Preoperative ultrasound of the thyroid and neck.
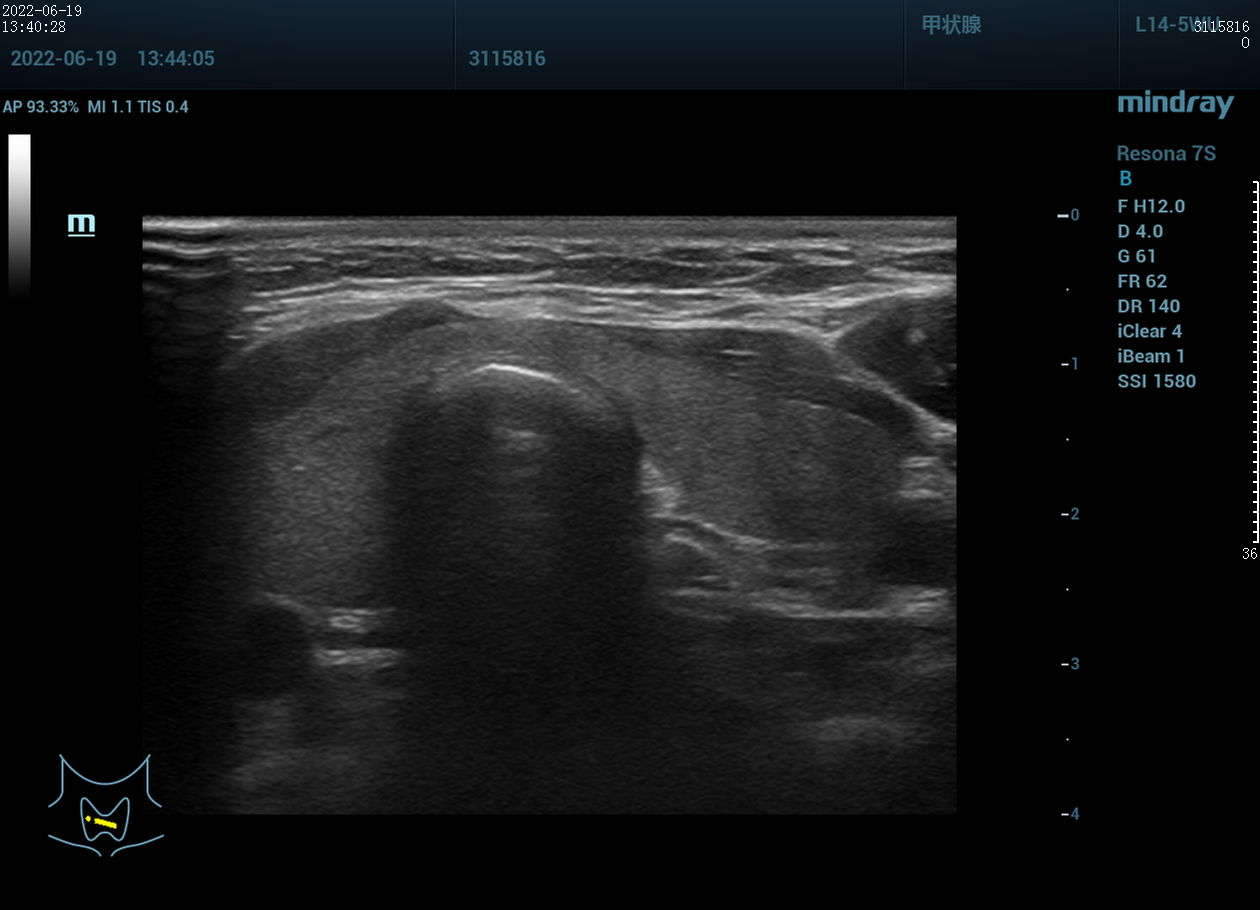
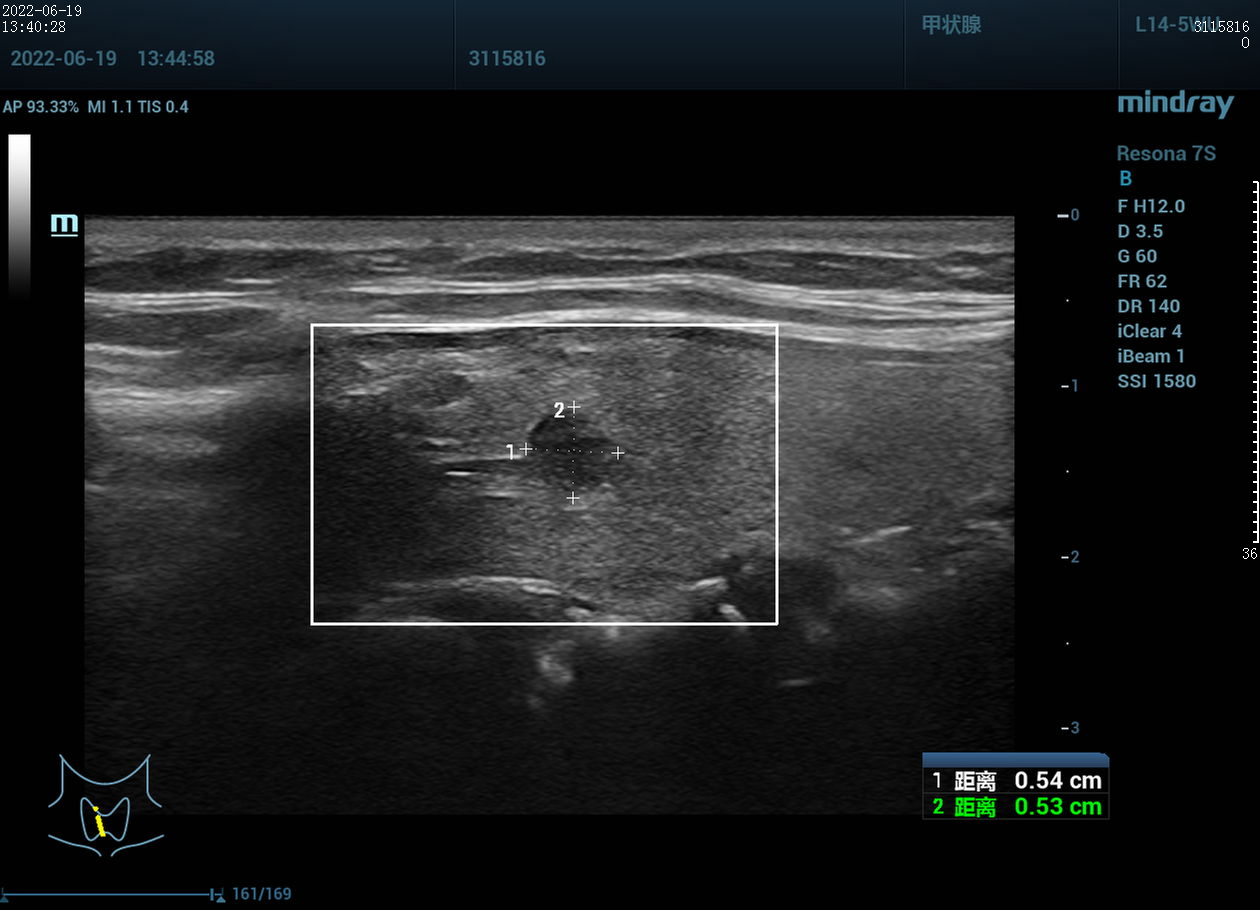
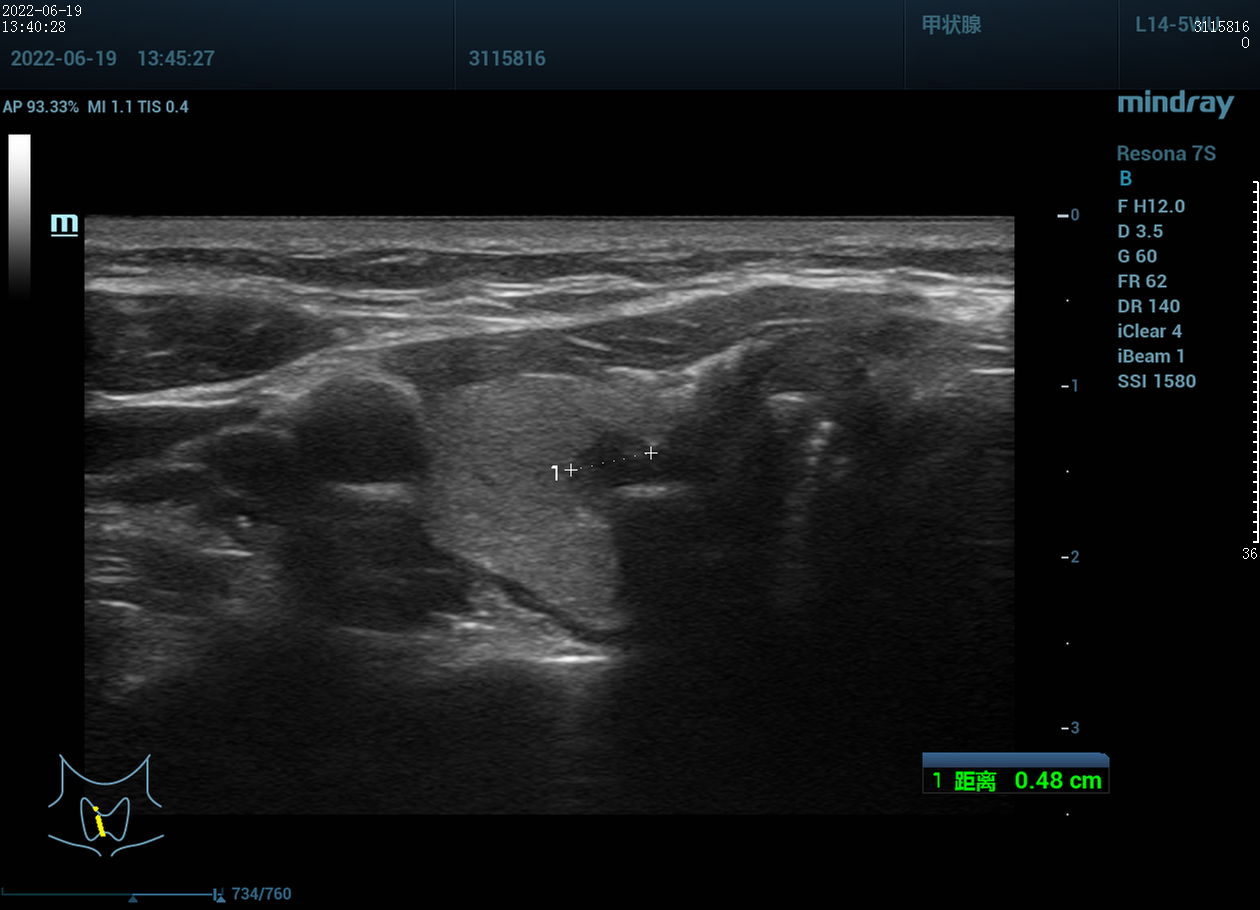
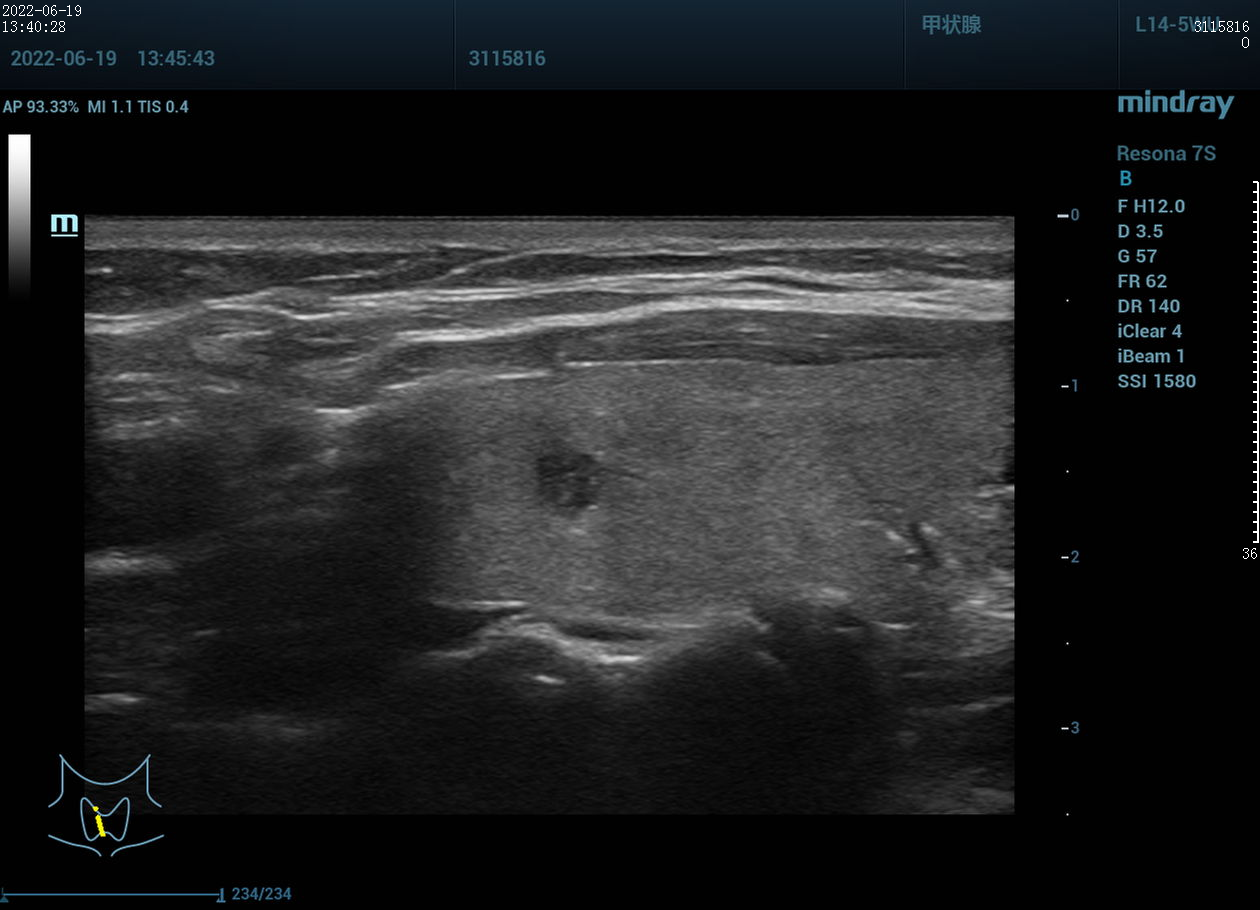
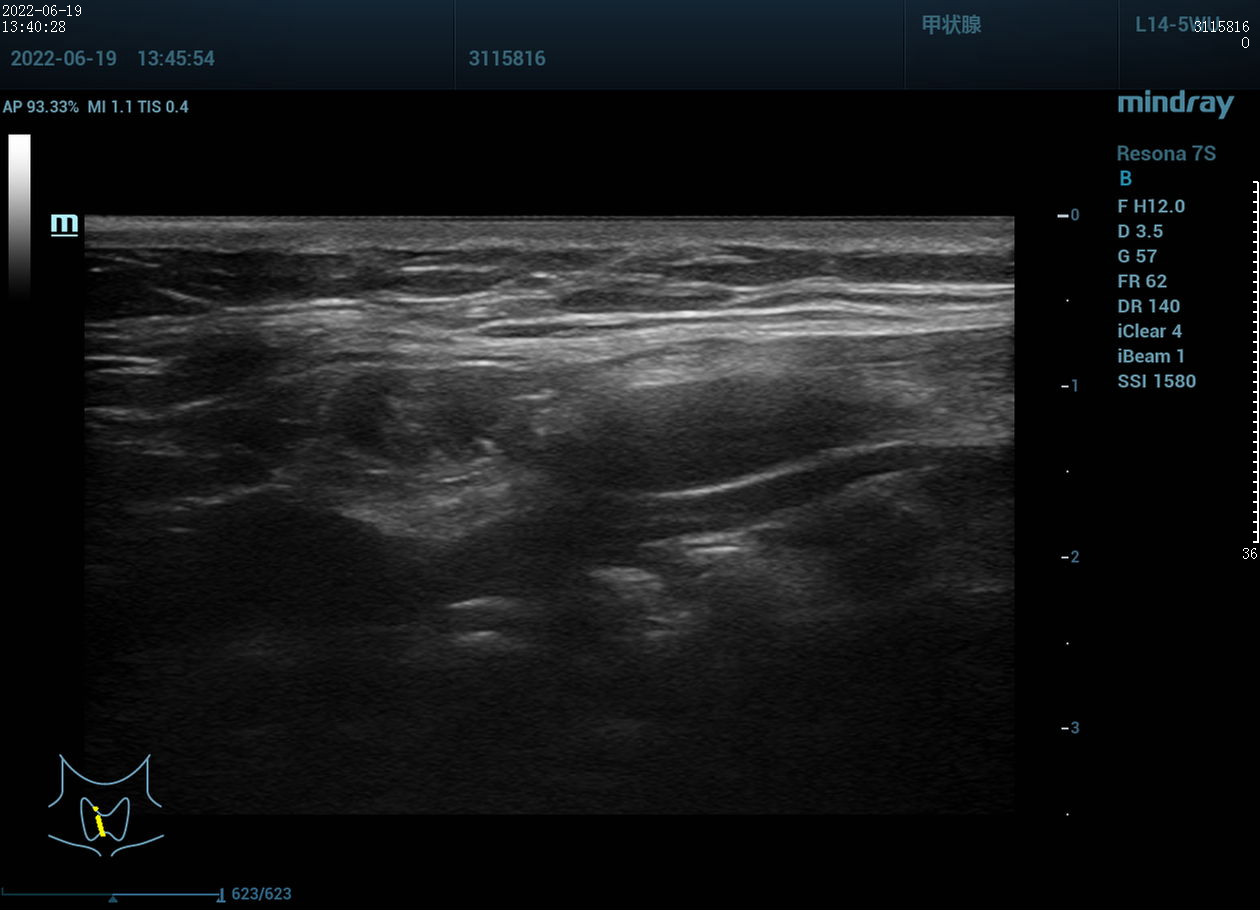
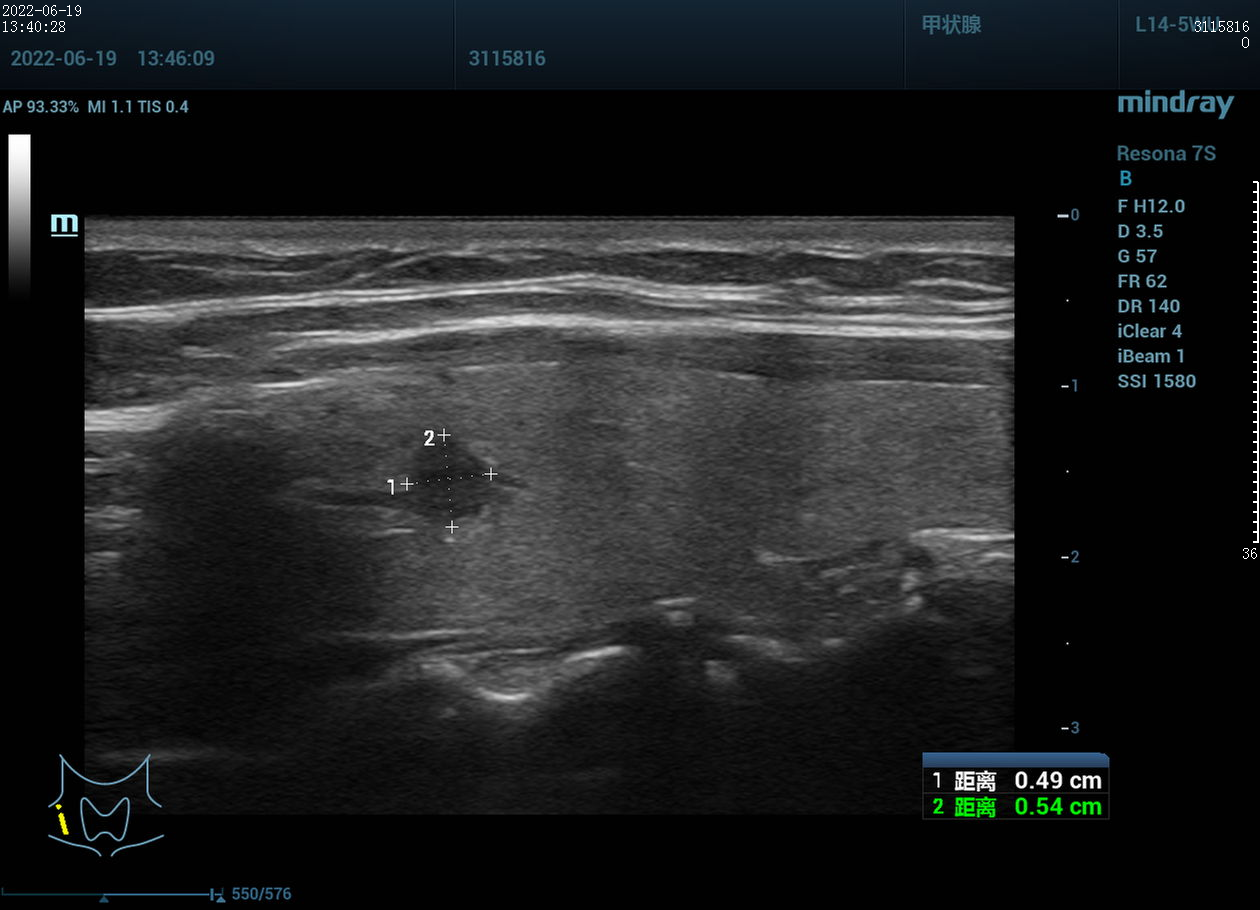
Grey-scale: all images. Transverse: image 1. Longitudinal: images 2 and 4. Calipers on images 2, 3 and 6.
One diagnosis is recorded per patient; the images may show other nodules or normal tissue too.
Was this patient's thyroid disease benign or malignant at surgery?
Benign.